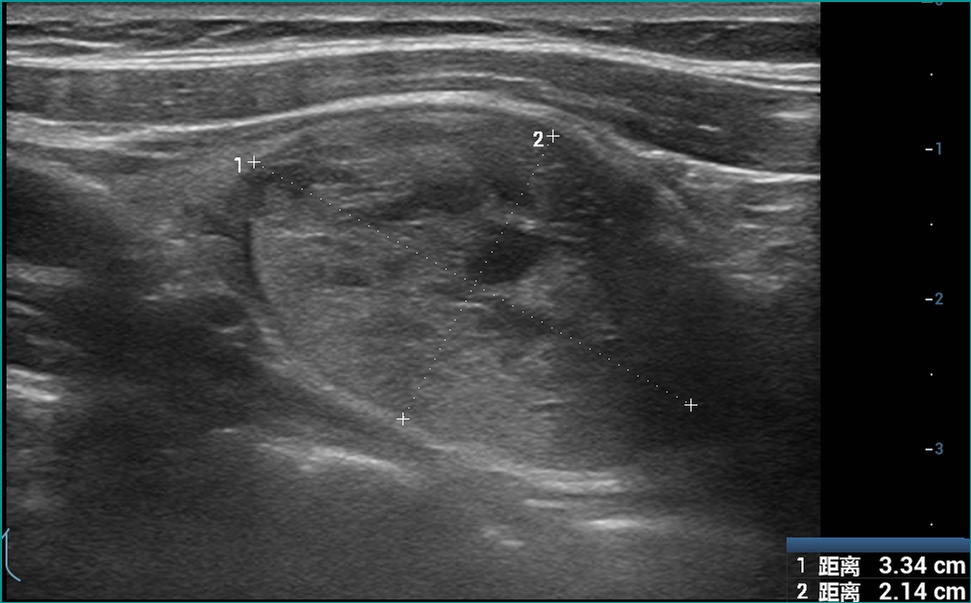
Thyroid ultrasound examination, with neck views.
Image 1: Grey-scale, calipers placed.
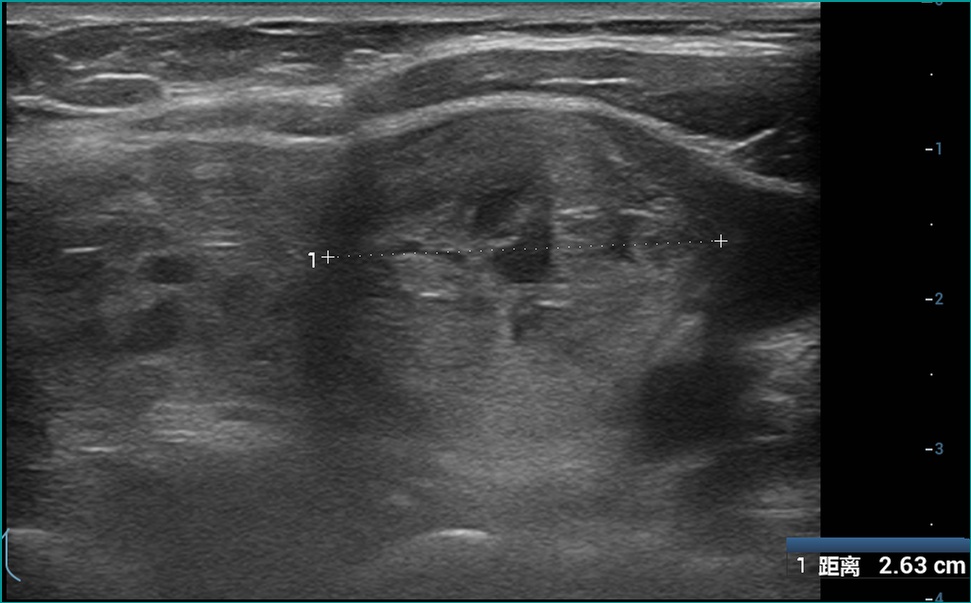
Image 2: Grey-scale, calipers placed.
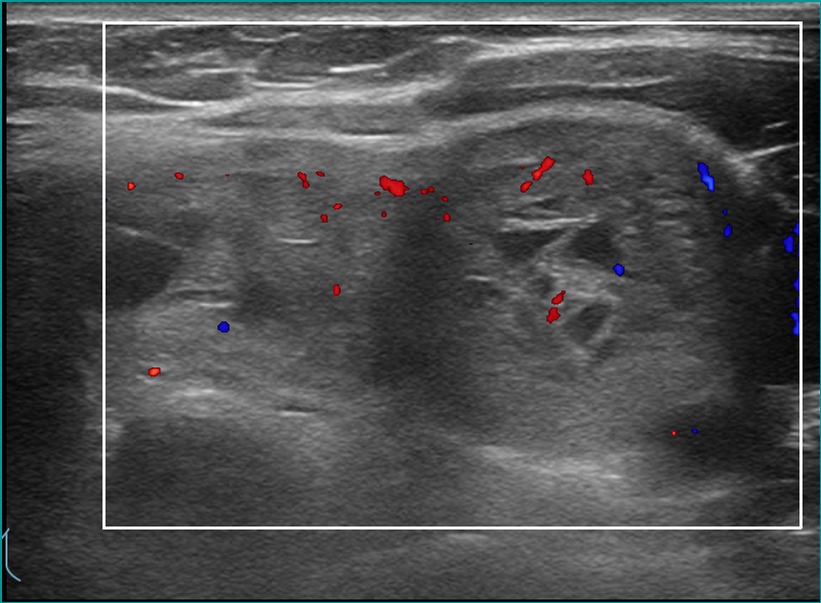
Image 3: Colour flow Doppler.
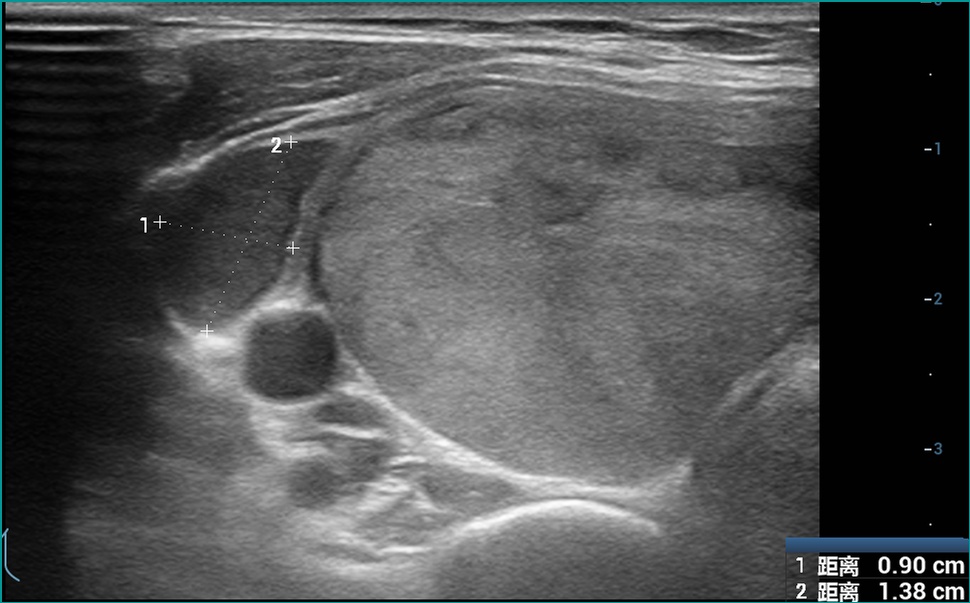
Image 4: Grey-scale, calipers placed.
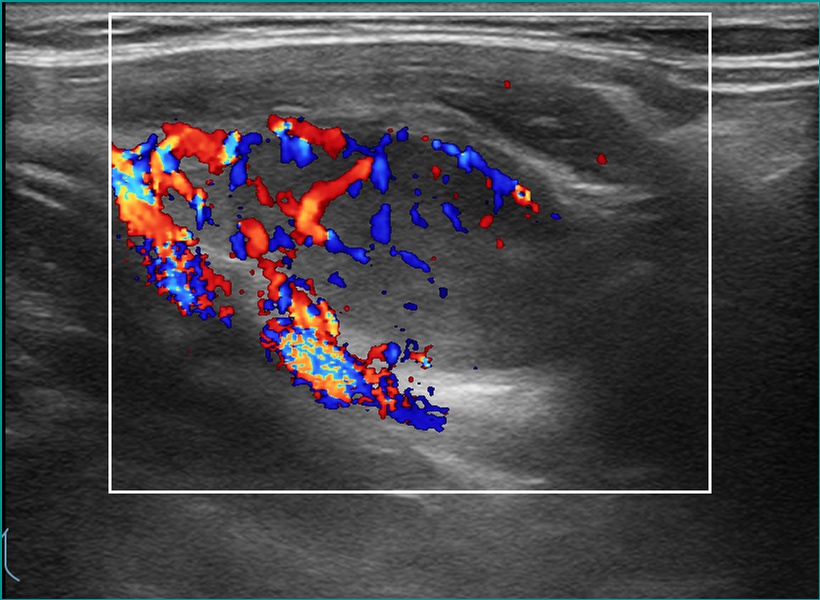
Image 5: Colour flow Doppler.
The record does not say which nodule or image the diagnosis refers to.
The thyroid tissue removed at surgery was malignant on histology.